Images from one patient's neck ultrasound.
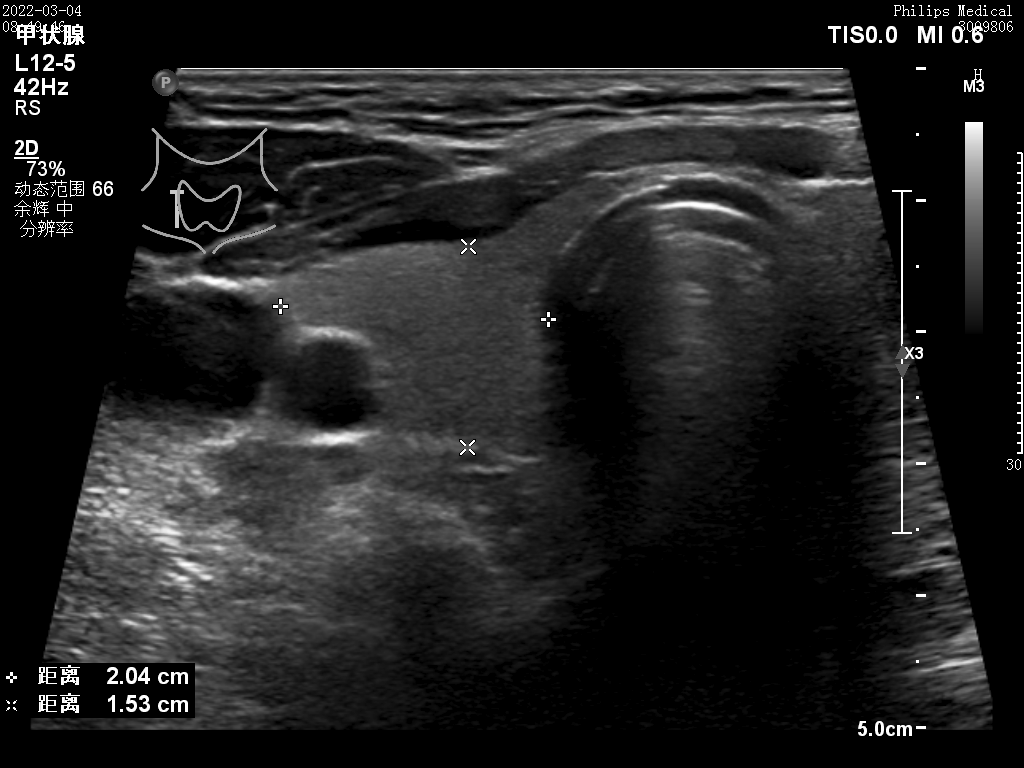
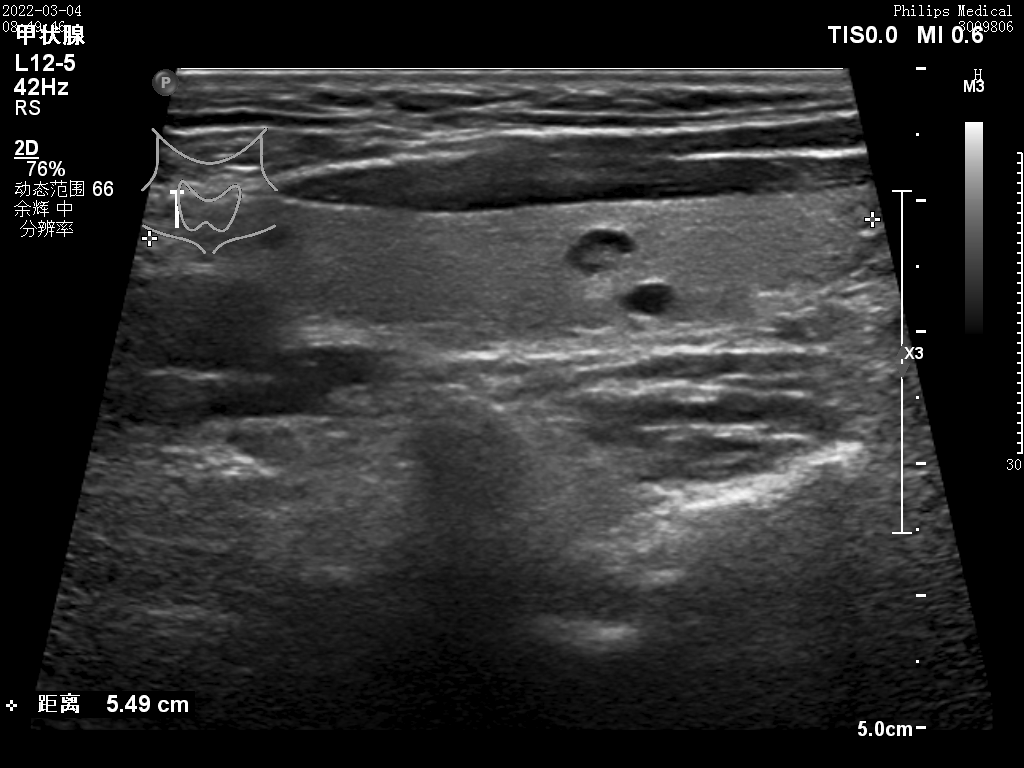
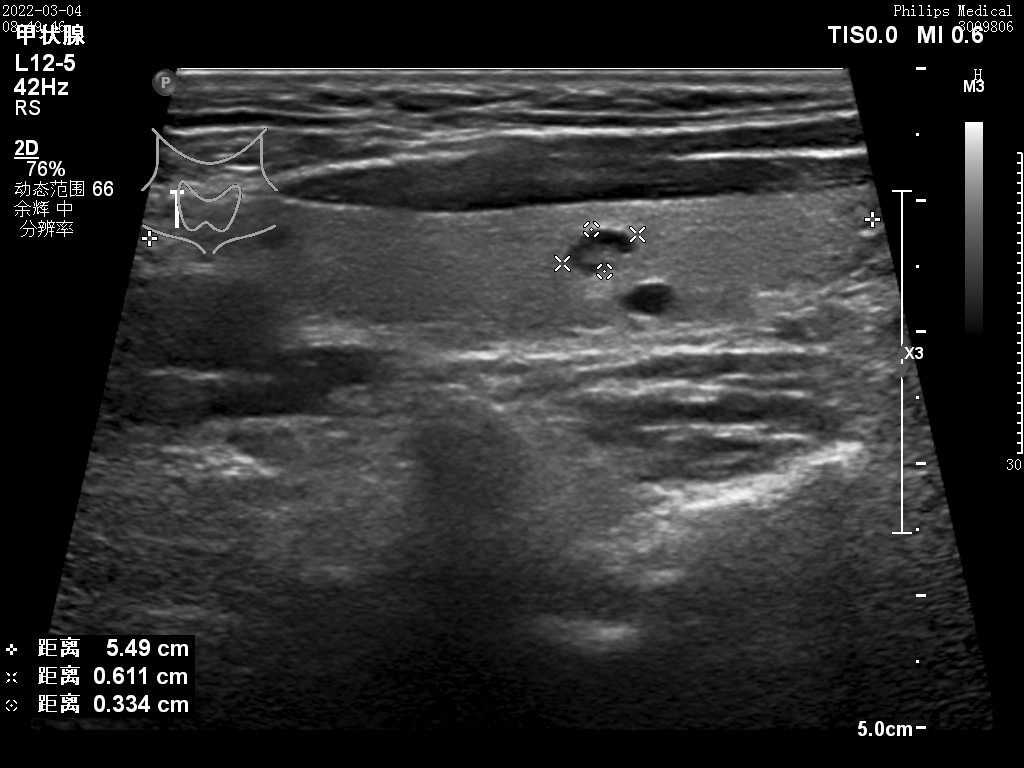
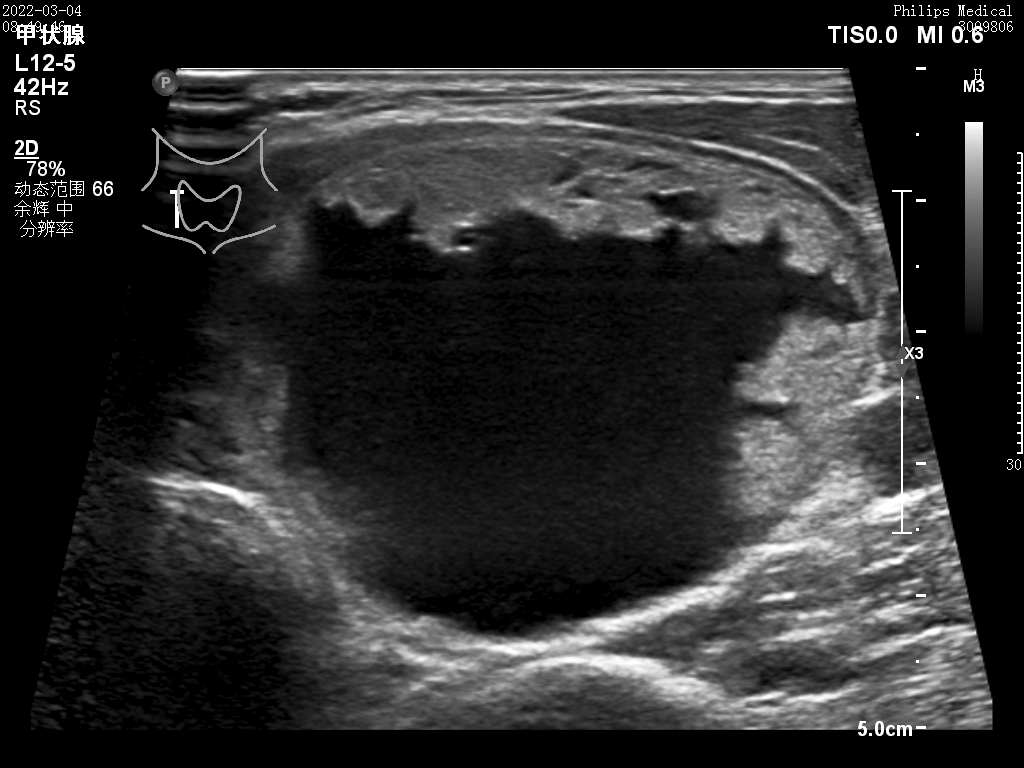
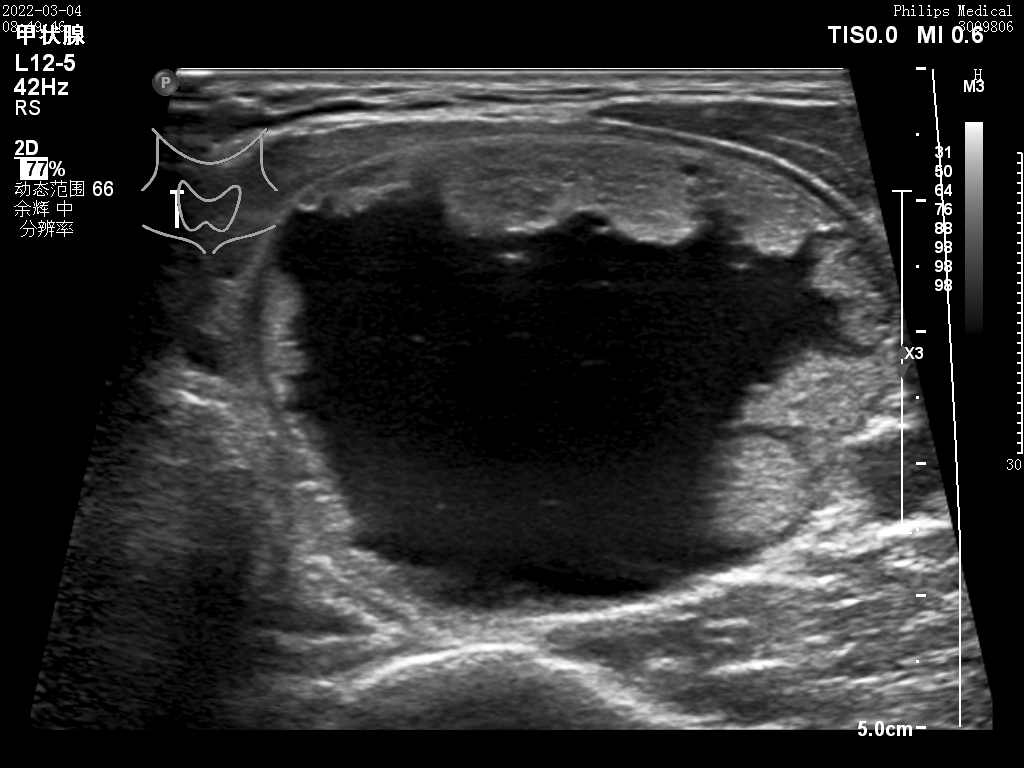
B-mode: all images. Longitudinal: images 2, 3 and 4. Calipers are placed on images 1, 2 and 3.
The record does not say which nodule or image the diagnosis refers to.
The thyroid tissue removed at surgery was benign on histology.